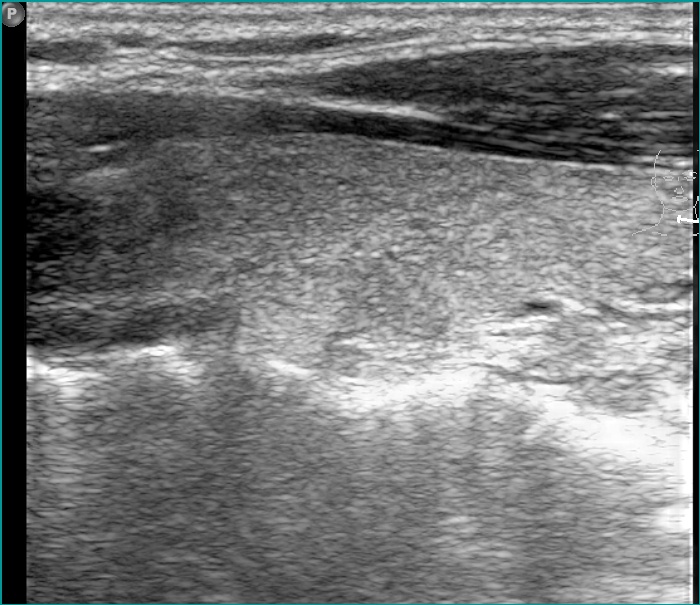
Ultrasound of the thyroid gland.
Image 1: Grey-scale, longitudinal.
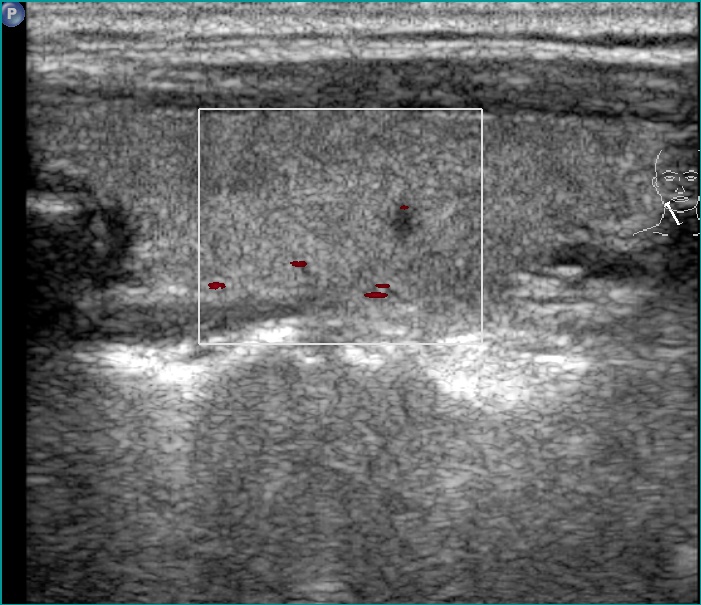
Image 2: Doppler mode, longitudinal.
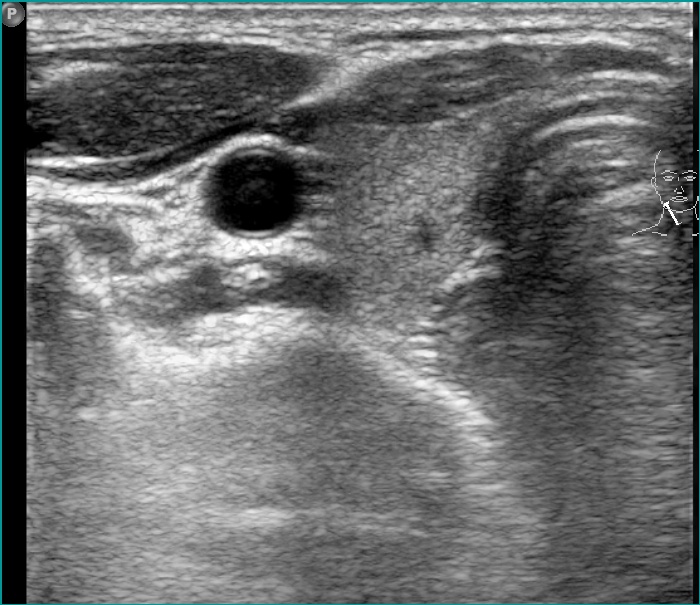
Image 3: Grey-scale, transverse.
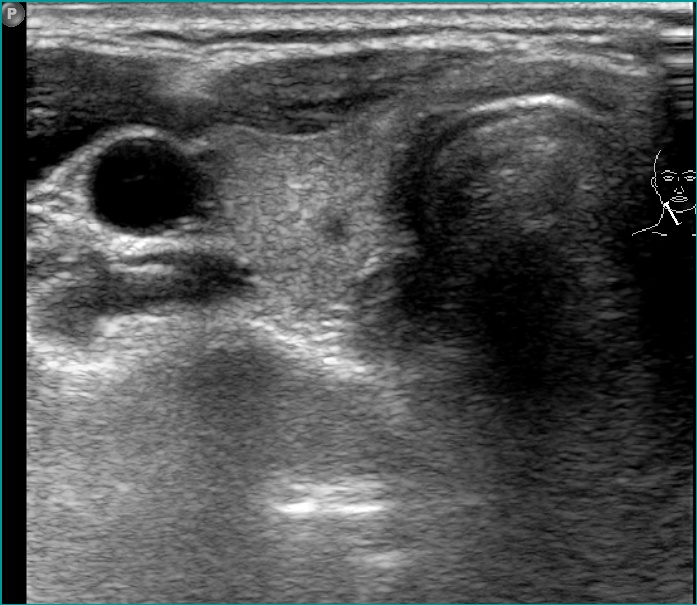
Image 4: Grey-scale, transverse.
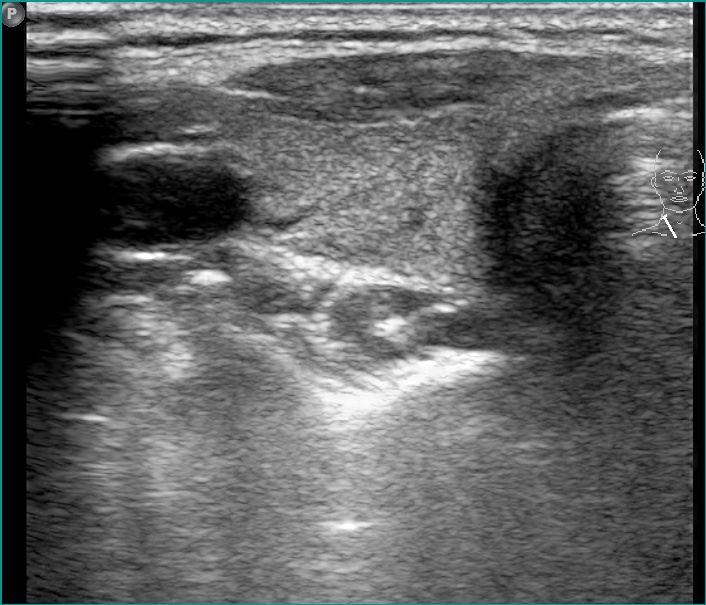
Image 5: Grey-scale, transverse.
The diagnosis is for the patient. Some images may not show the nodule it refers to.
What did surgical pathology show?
Surgical histology: malignant.